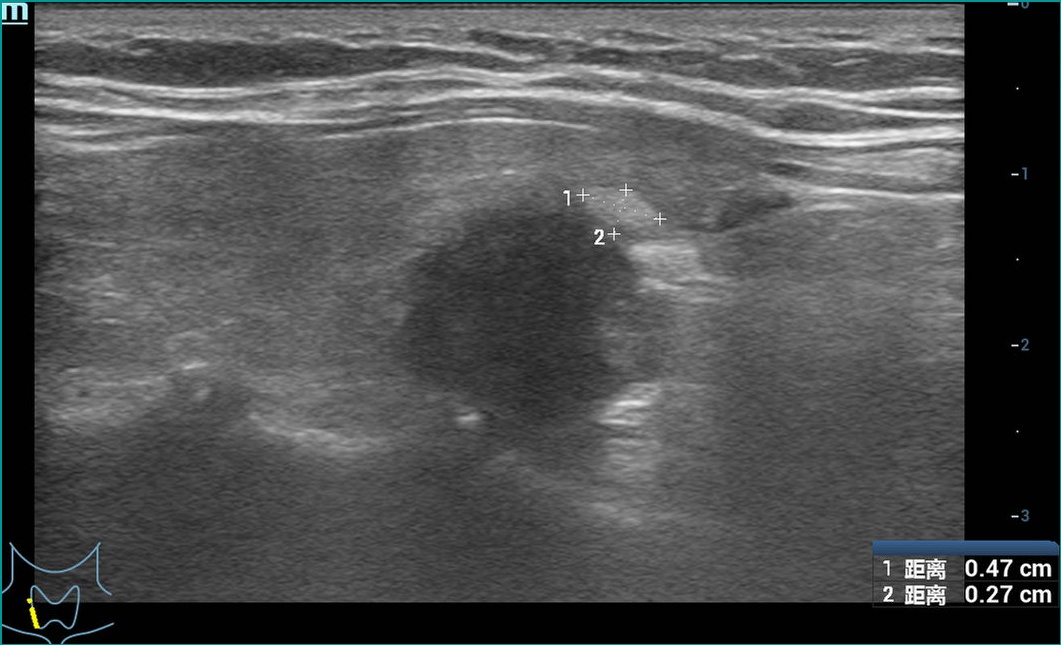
Thyroid and neck sonography.
Image 1: Grey-scale, longitudinal, with calipers.
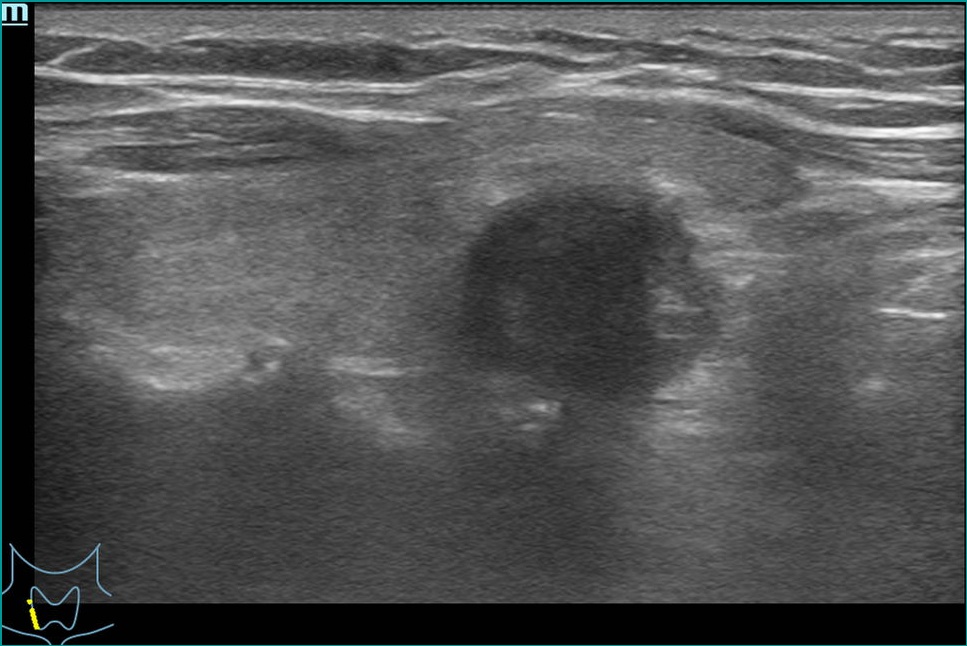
Image 2: Grey-scale, longitudinal.
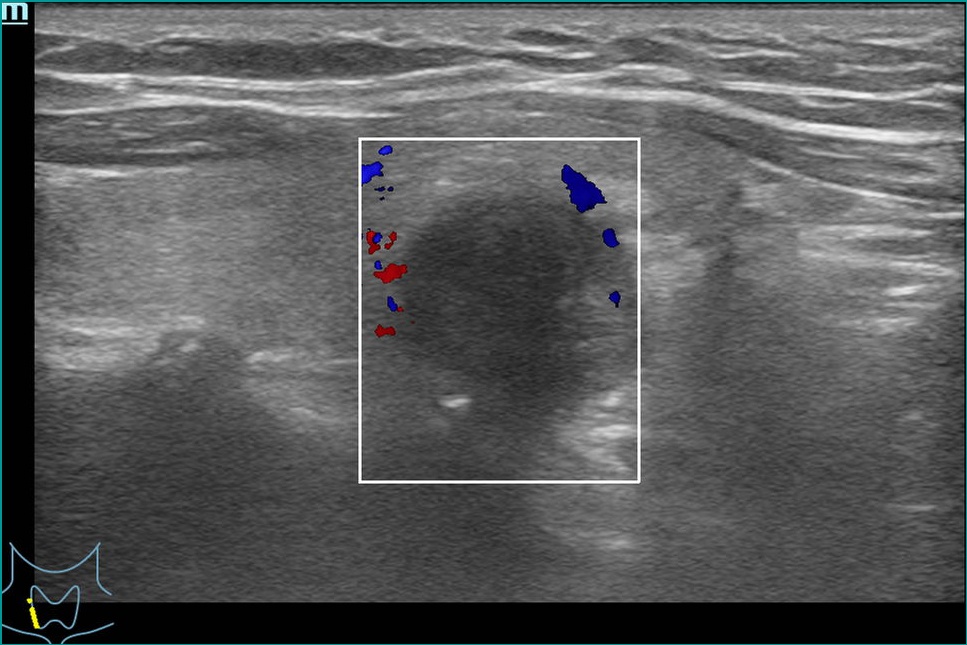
Image 3: Colour flow Doppler.
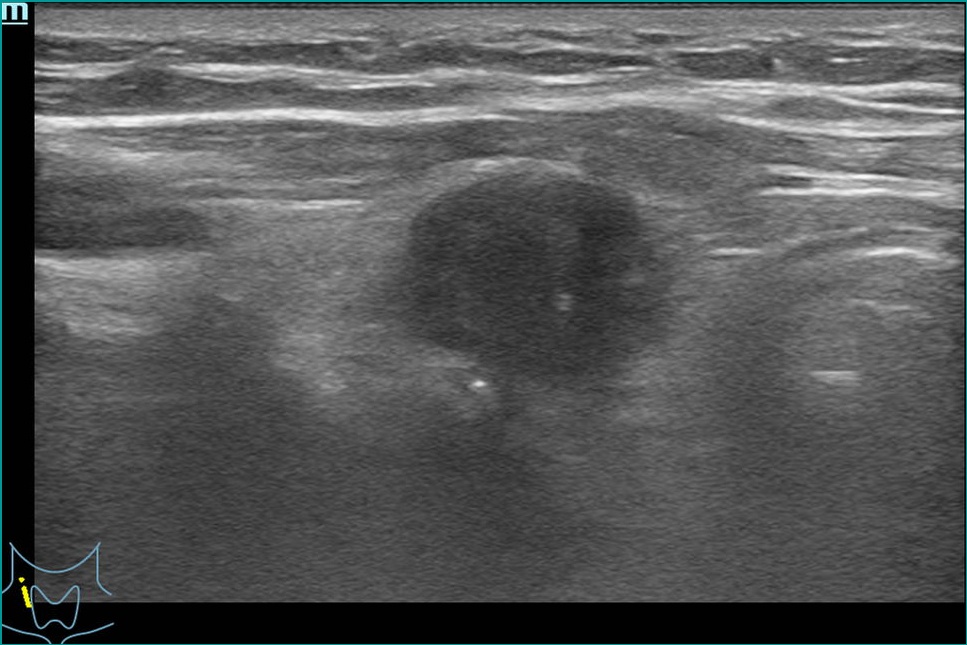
Image 4: Grey-scale.
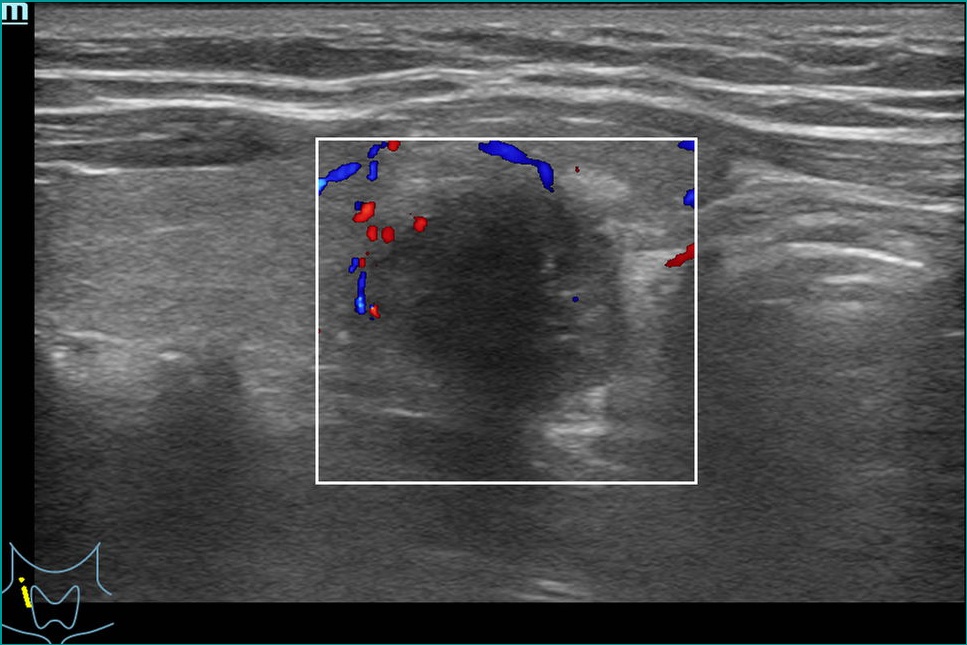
Image 5: Colour flow Doppler.
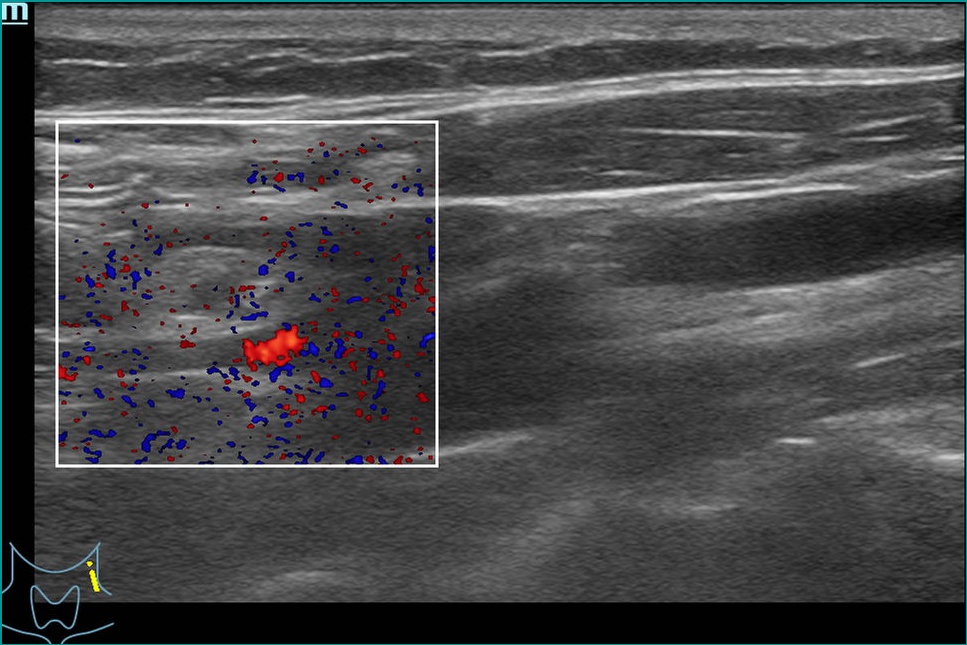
Image 6: Colour flow Doppler, longitudinal.
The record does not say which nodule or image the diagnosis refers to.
Histology (surgical specimen): malignant.